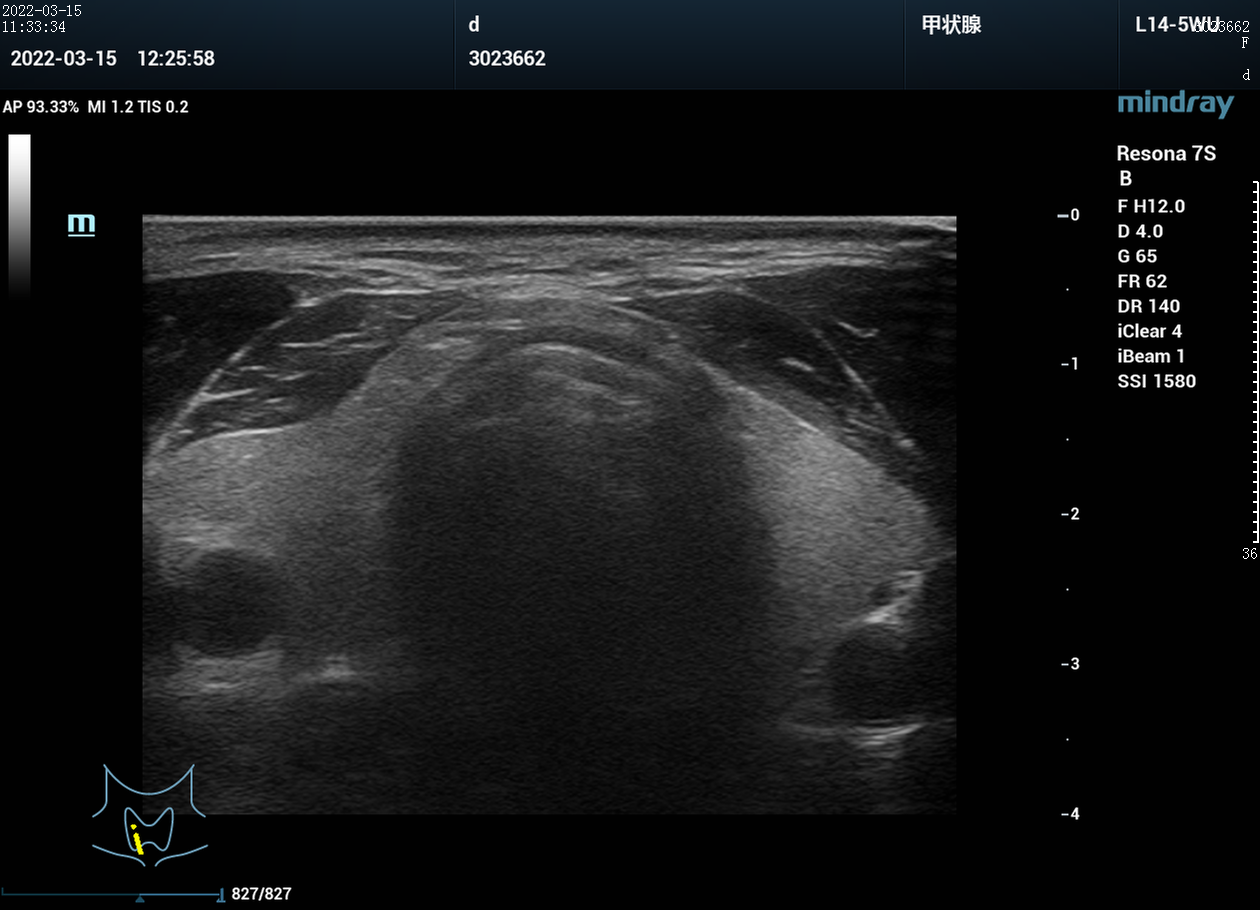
Thyroid ultrasound examination.
Image 1: B-mode.
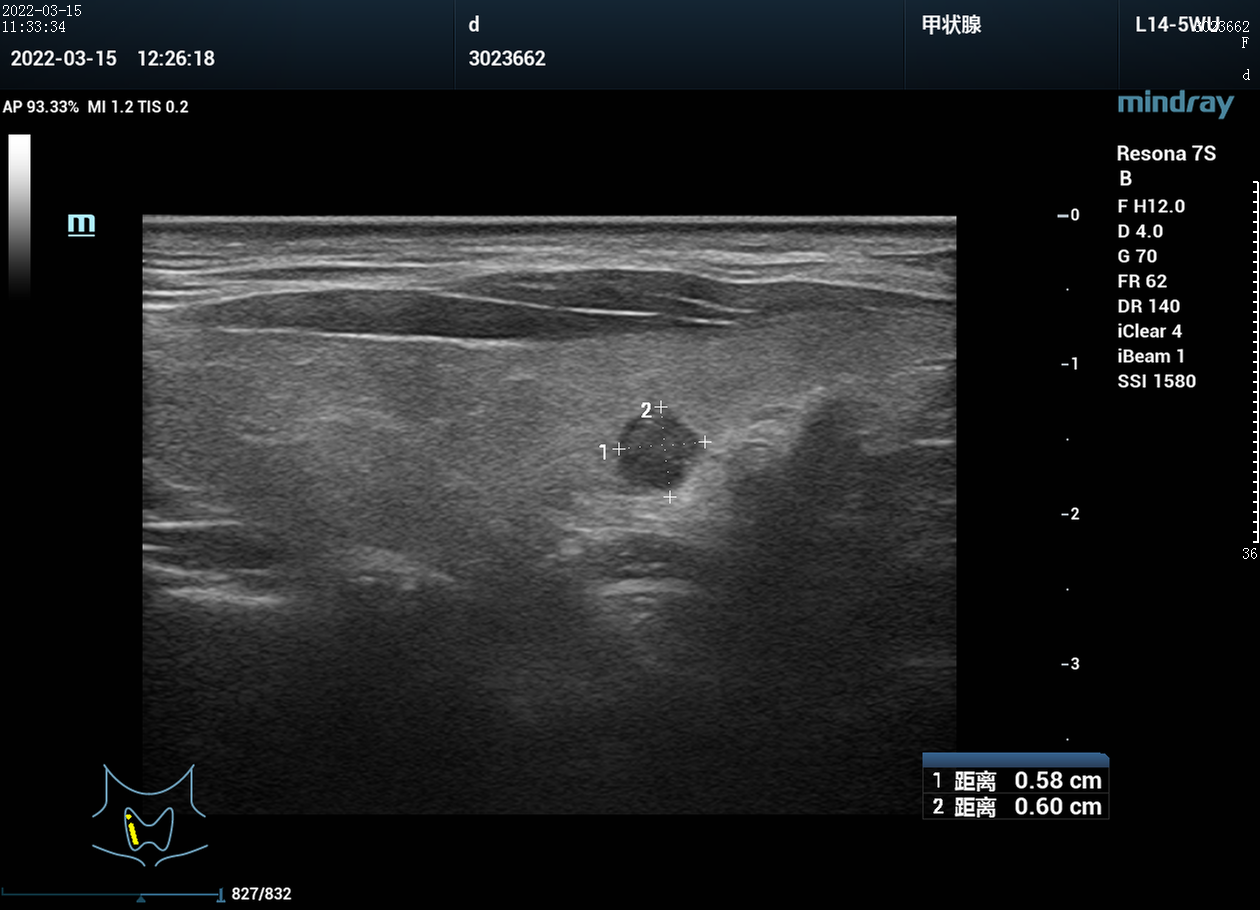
Image 2: B-mode, longitudinal, calipers placed.
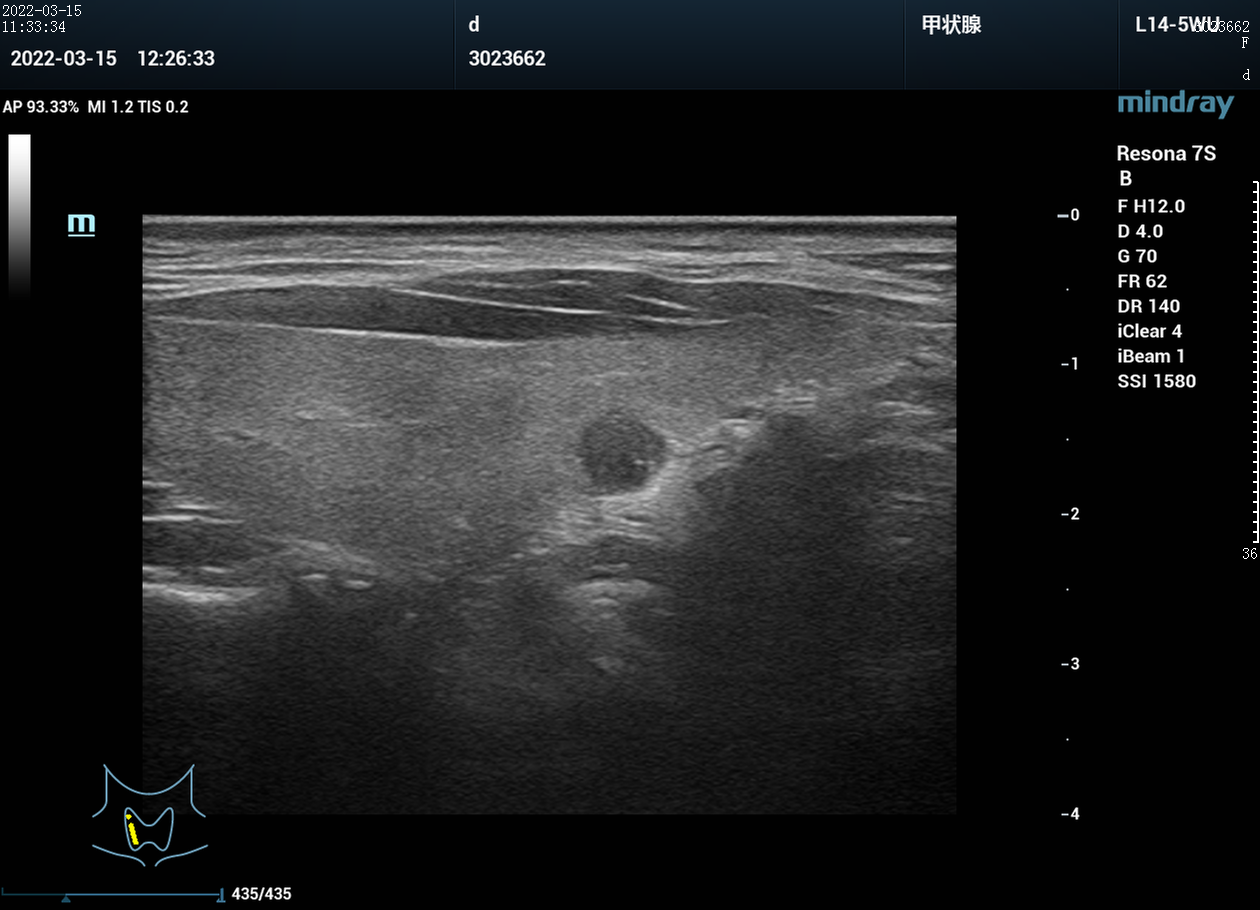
Image 3: B-mode, longitudinal.
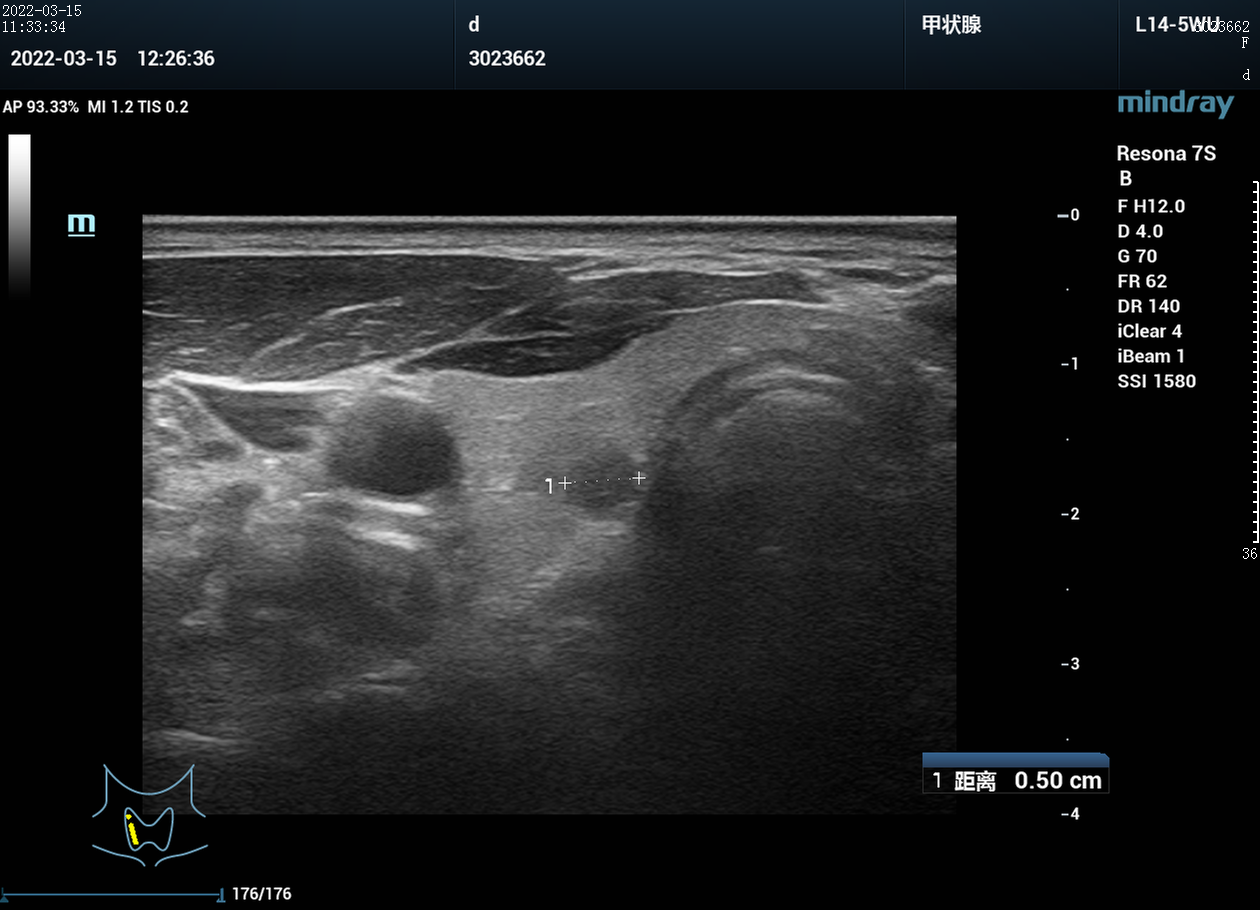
Image 4: B-mode, calipers placed.
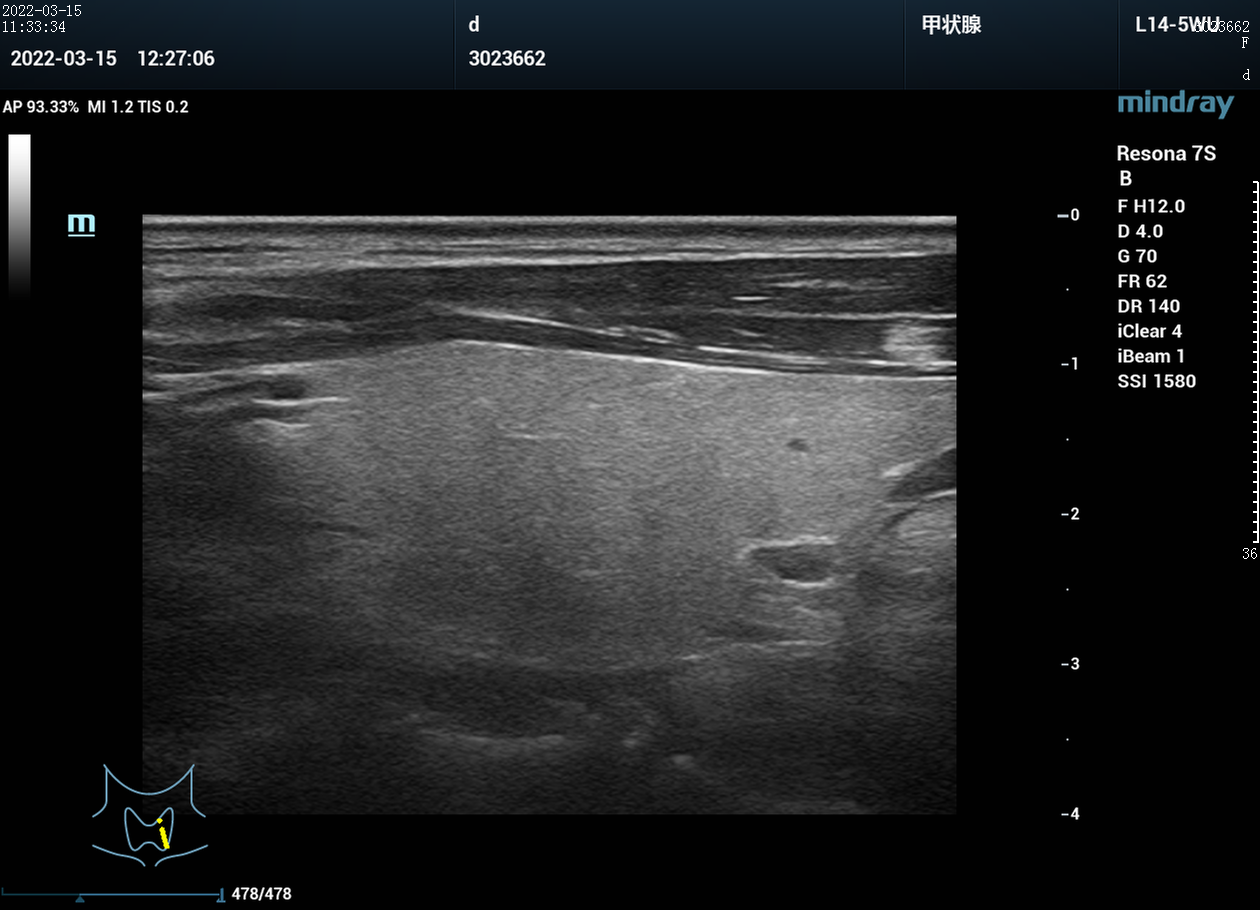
Image 5: B-mode, longitudinal.
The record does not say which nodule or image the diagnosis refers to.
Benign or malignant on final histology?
Malignant.